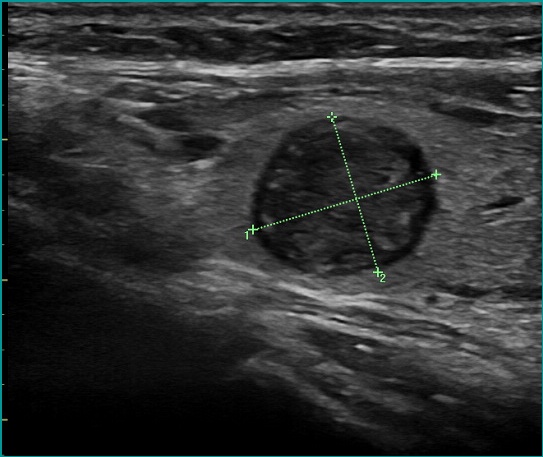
Ultrasound of the thyroid and neck.
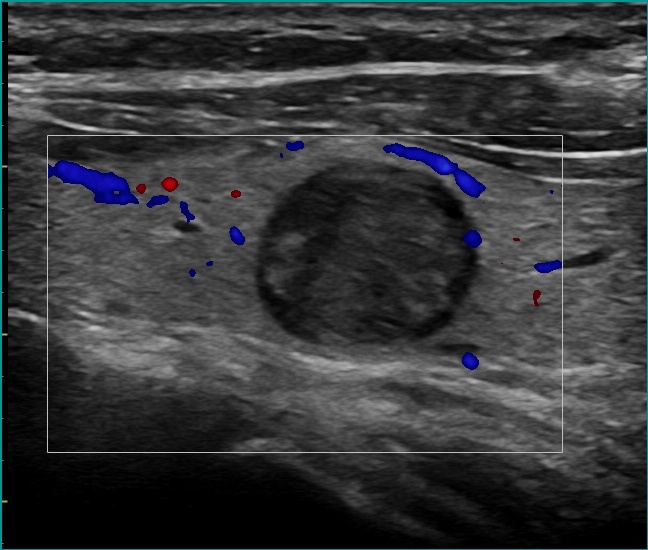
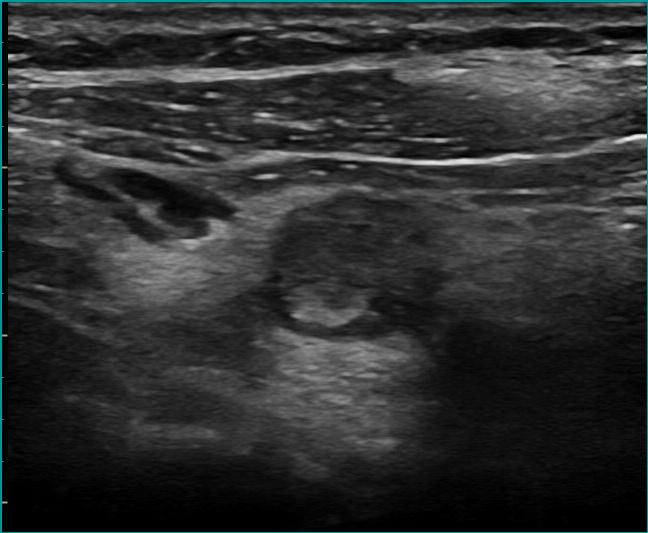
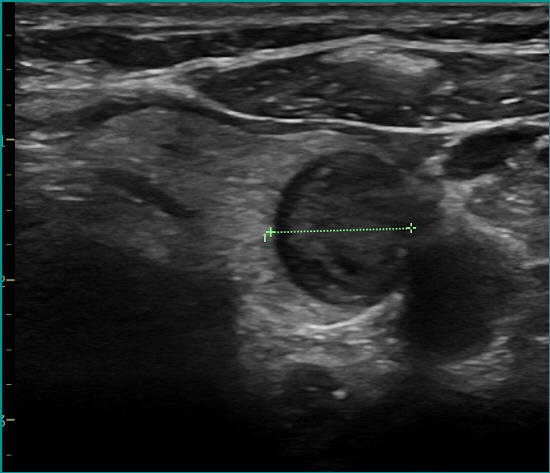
Grey-scale: images 1, 3 and 4. Colour Doppler: image 2. Transverse: image 4. Calipers on images 1 and 4.
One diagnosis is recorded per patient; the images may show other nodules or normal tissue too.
The thyroid tissue removed at surgery was benign on histology.